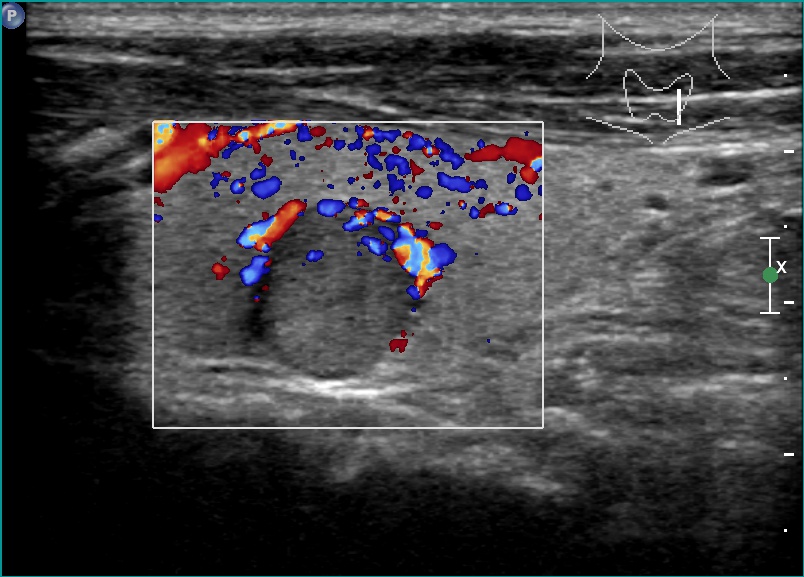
Thyroid ultrasound examination.
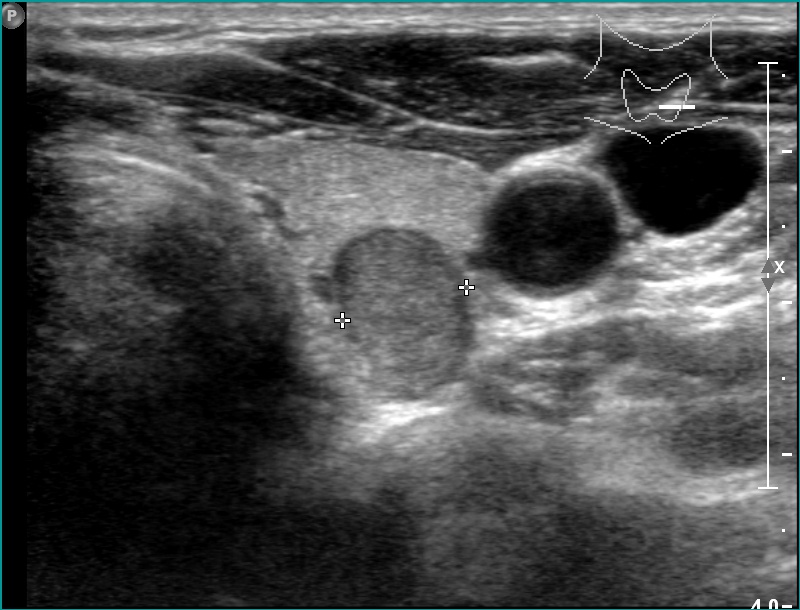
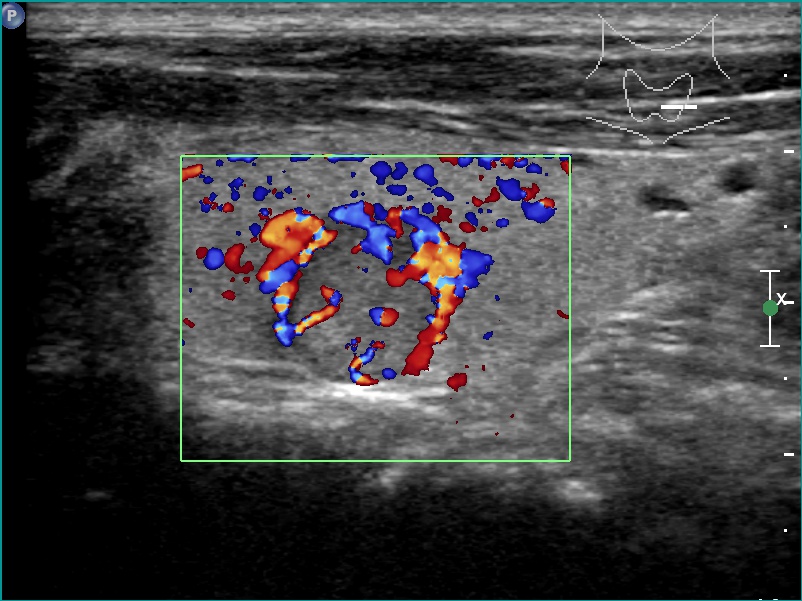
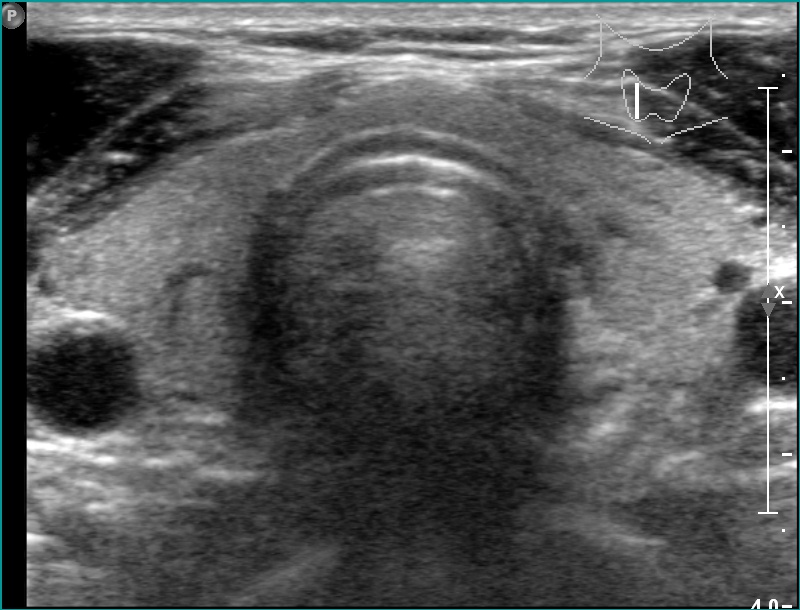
Grey-scale: images 2 and 4. Colour flow Doppler: images 1 and 3. Transverse: image 2. Longitudinal: image 1. Calipers on image 2.
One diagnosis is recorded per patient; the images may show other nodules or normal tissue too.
The patient had thyroid surgery, and histology showed a malignant tumour.